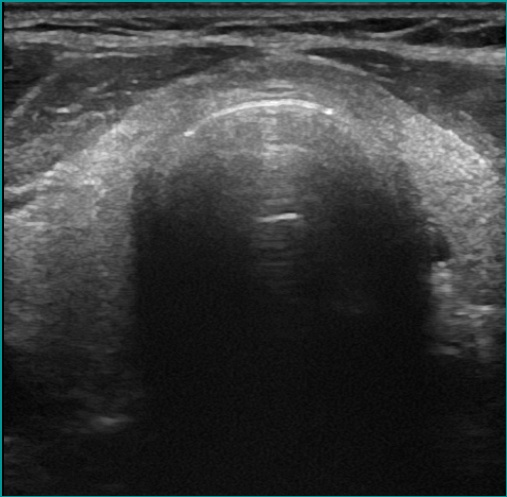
Ultrasound of the thyroid and neck.
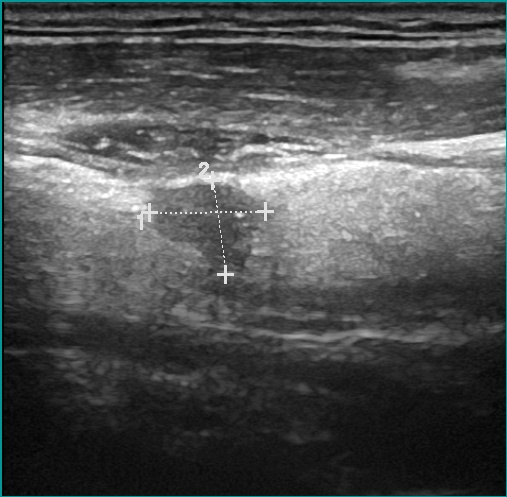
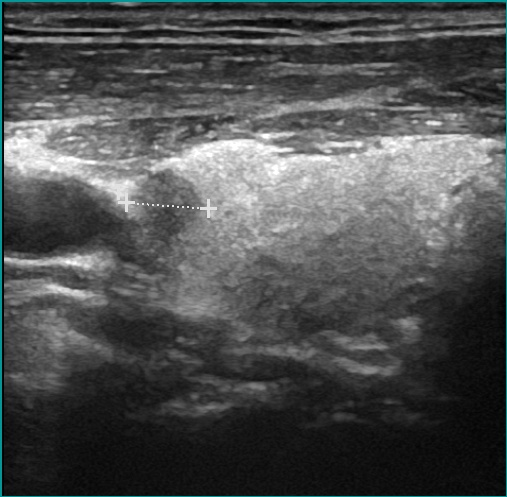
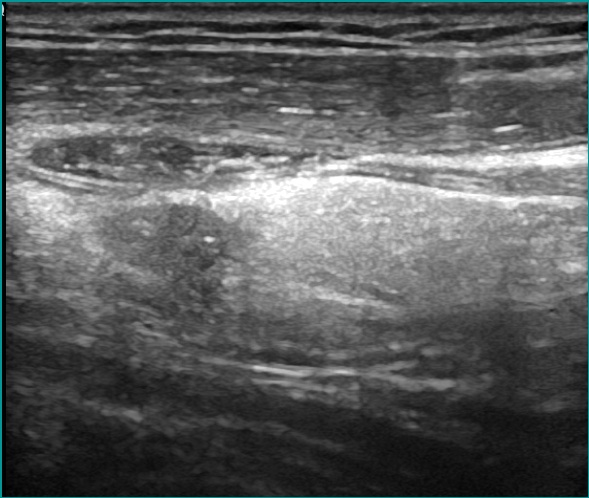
B-mode: all images. Longitudinal: image 2. Calipers are placed on images 2 and 3.
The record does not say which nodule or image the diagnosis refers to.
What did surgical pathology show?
The patient had thyroid surgery, and histology showed benign disease.